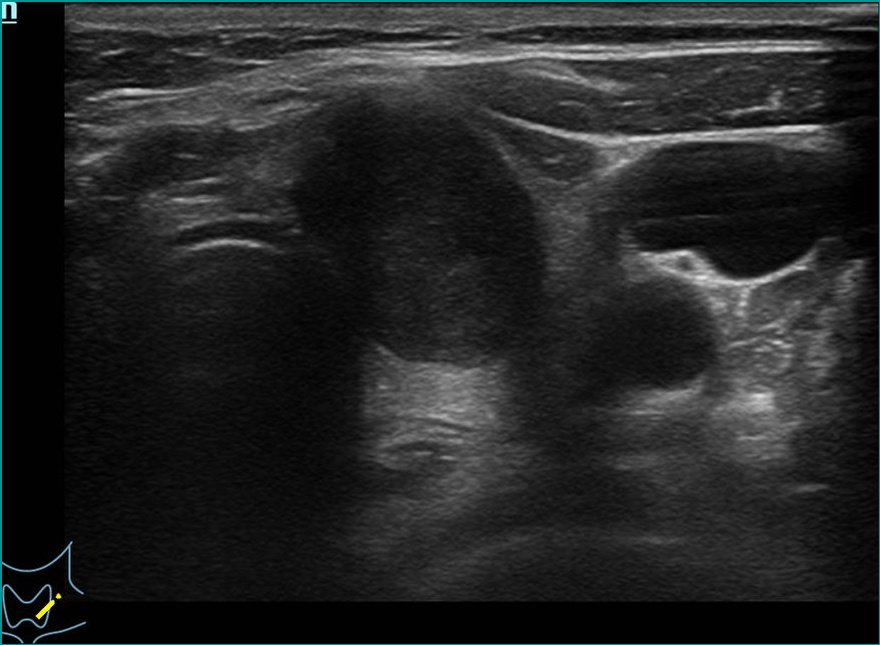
Thyroid ultrasound examination, with neck views.
Image 1: B-mode.
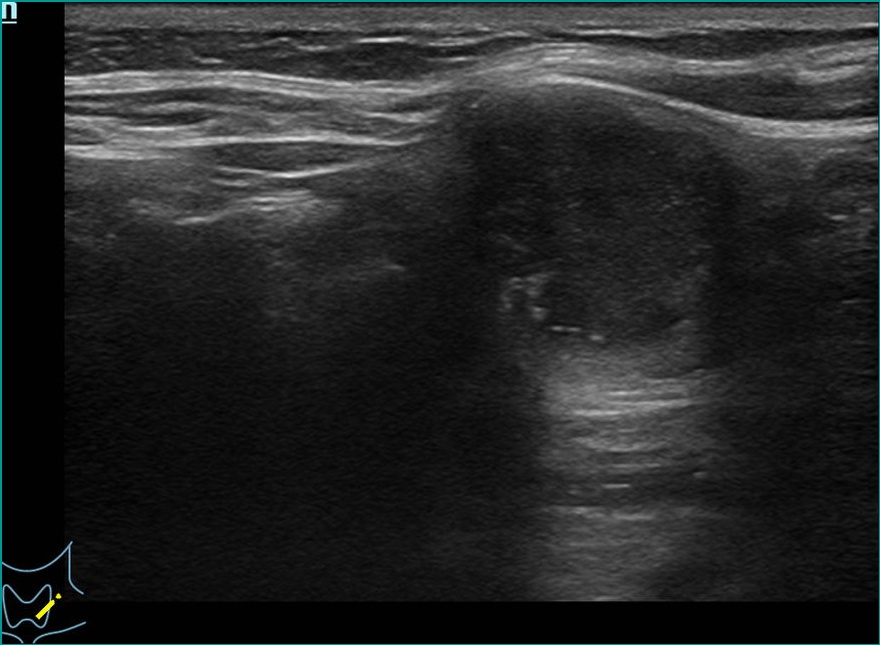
Image 2: B-mode.
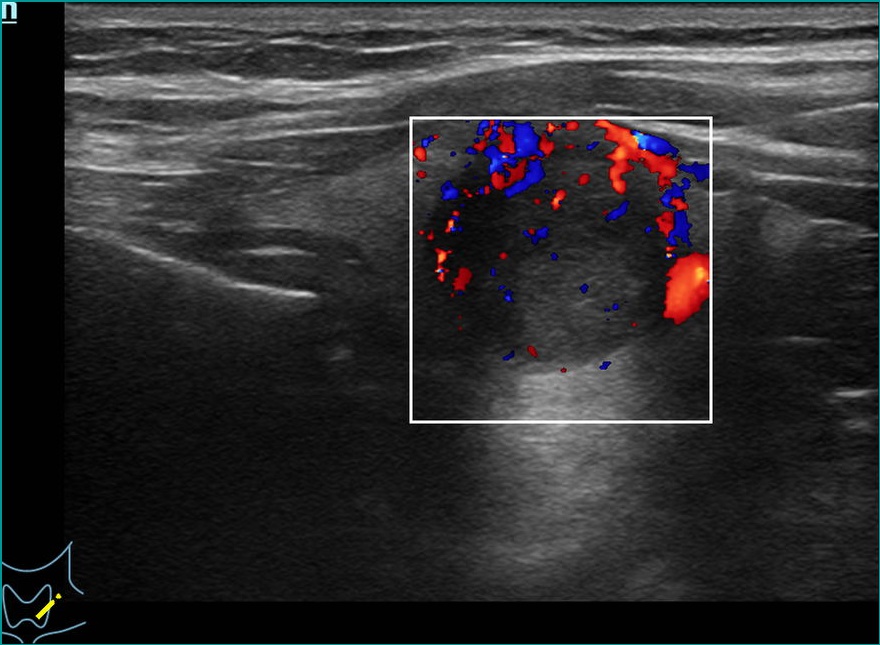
Image 3: Colour flow Doppler.
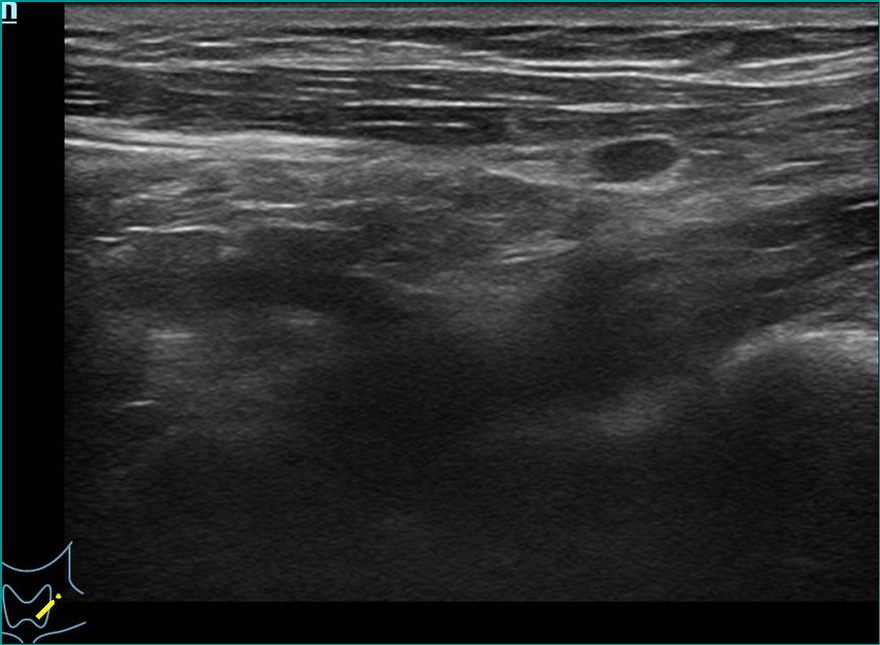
Image 4: B-mode.
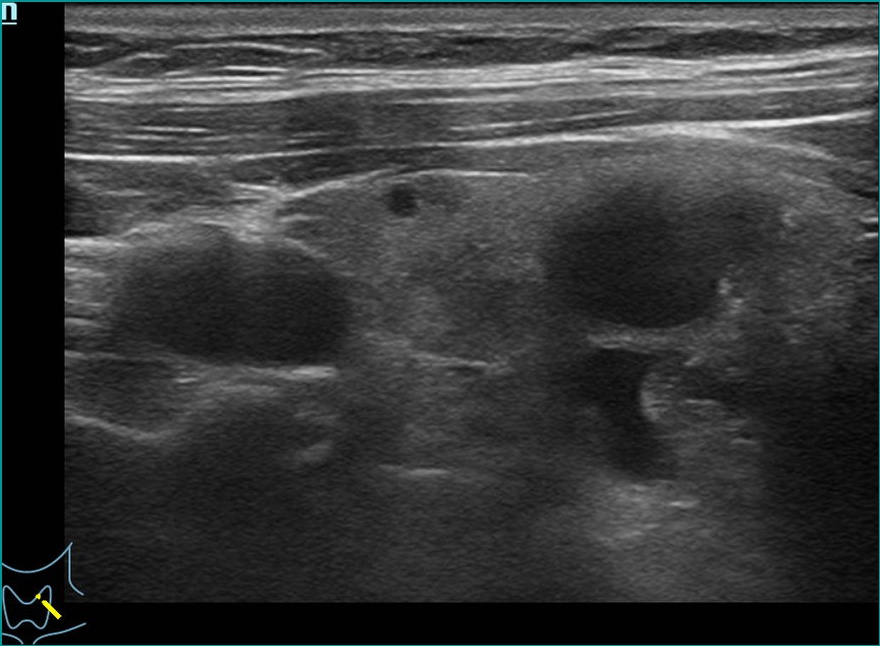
Image 5: B-mode.
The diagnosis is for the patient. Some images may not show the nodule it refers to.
Histology (surgical specimen): malignant.